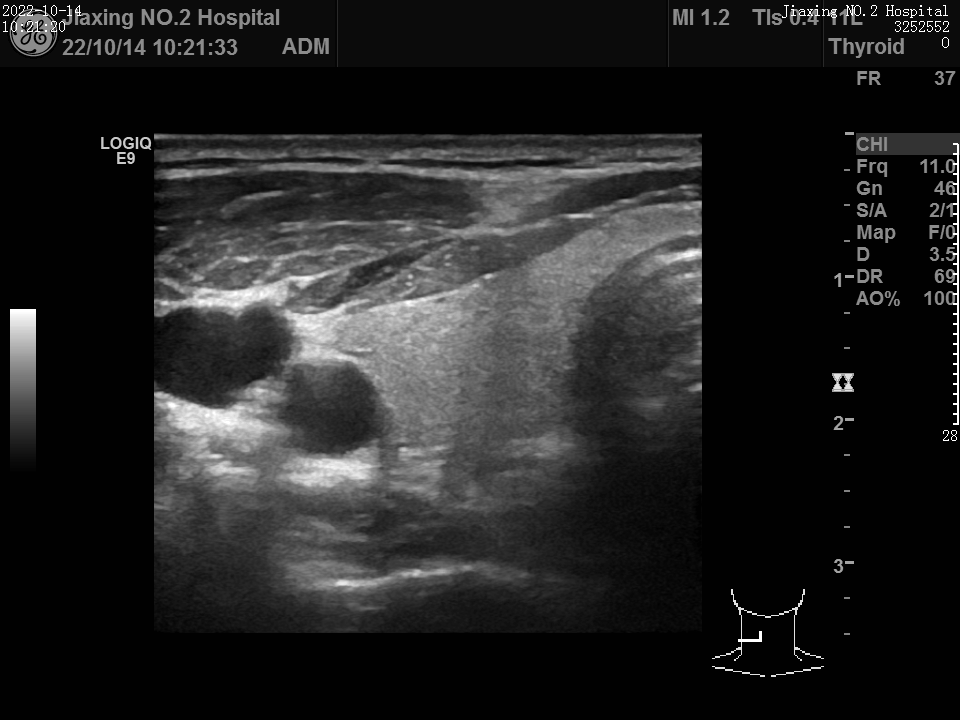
Thyroid ultrasound examination, with neck views.
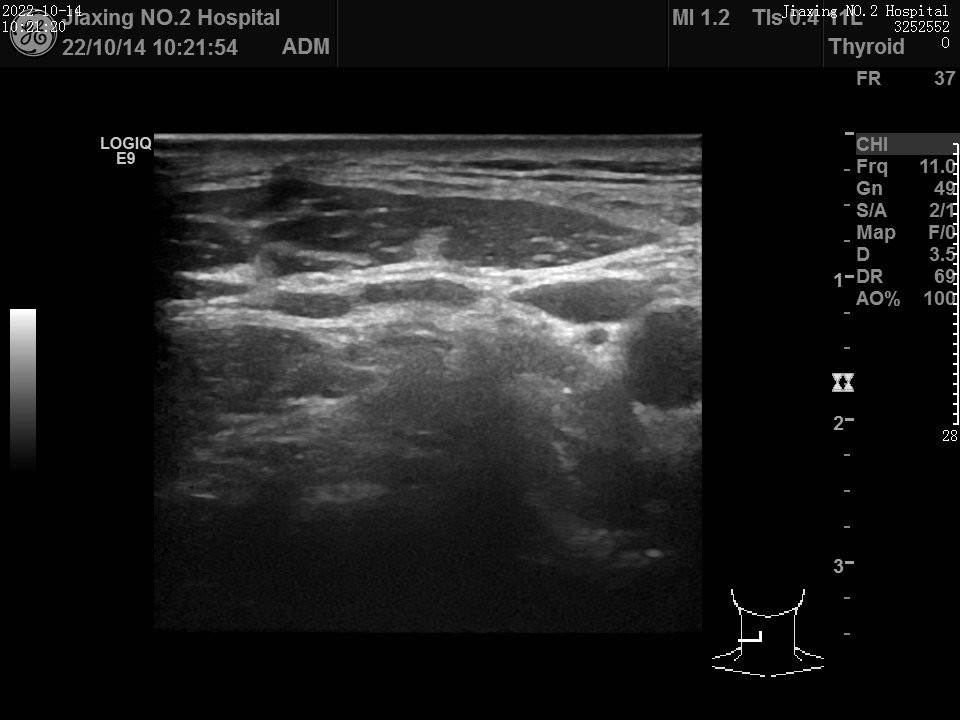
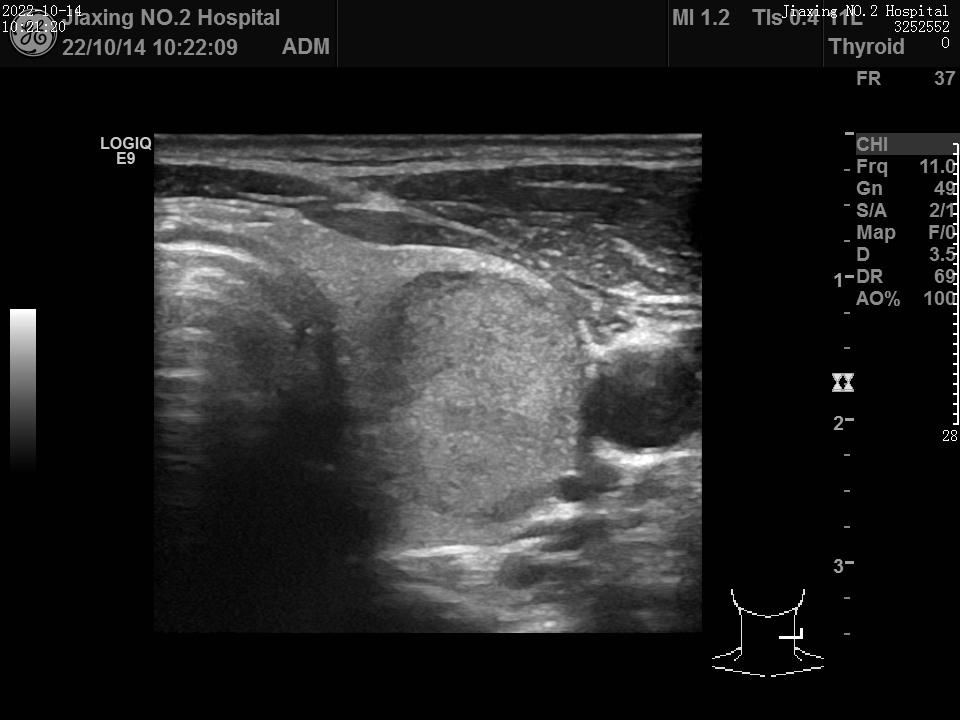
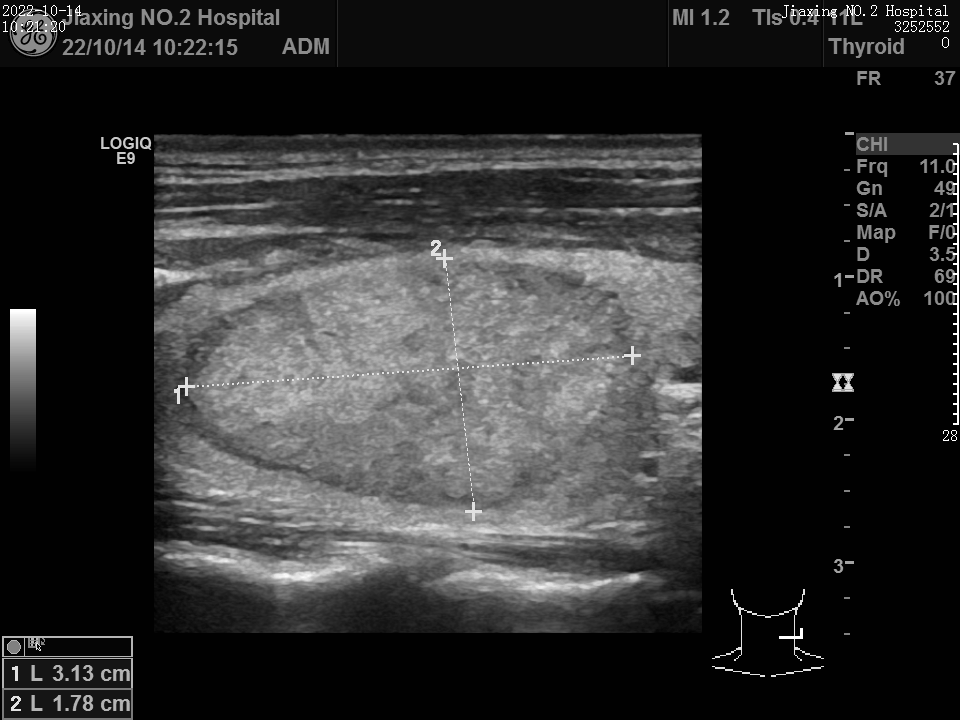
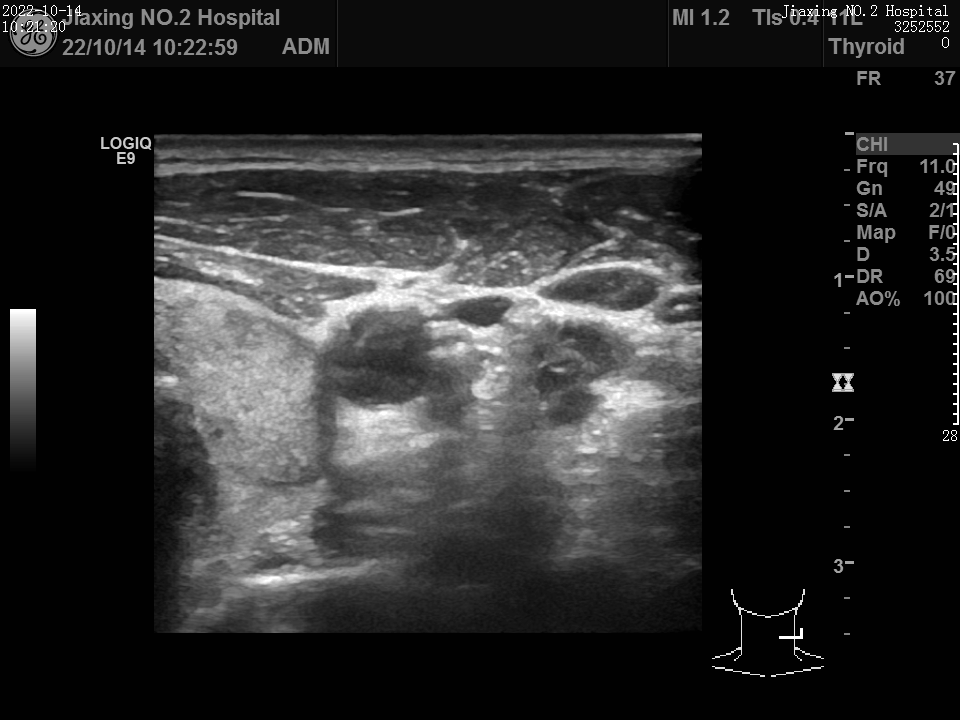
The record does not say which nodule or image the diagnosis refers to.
{"images": [{"image": 1, "mode": "B-mode", "plane": "transverse", "calipers": false}, {"image": 2, "mode": "B-mode", "plane": null, "calipers": false}, {"image": 3, "mode": "B-mode", "plane": "transverse", "calipers": false}, {"image": 4, "mode": "B-mode", "plane": "longitudinal", "calipers": true}, {"image": 5, "mode": "B-mode", "plane": null, "calipers": false}], "surgical_pathology": "benign"}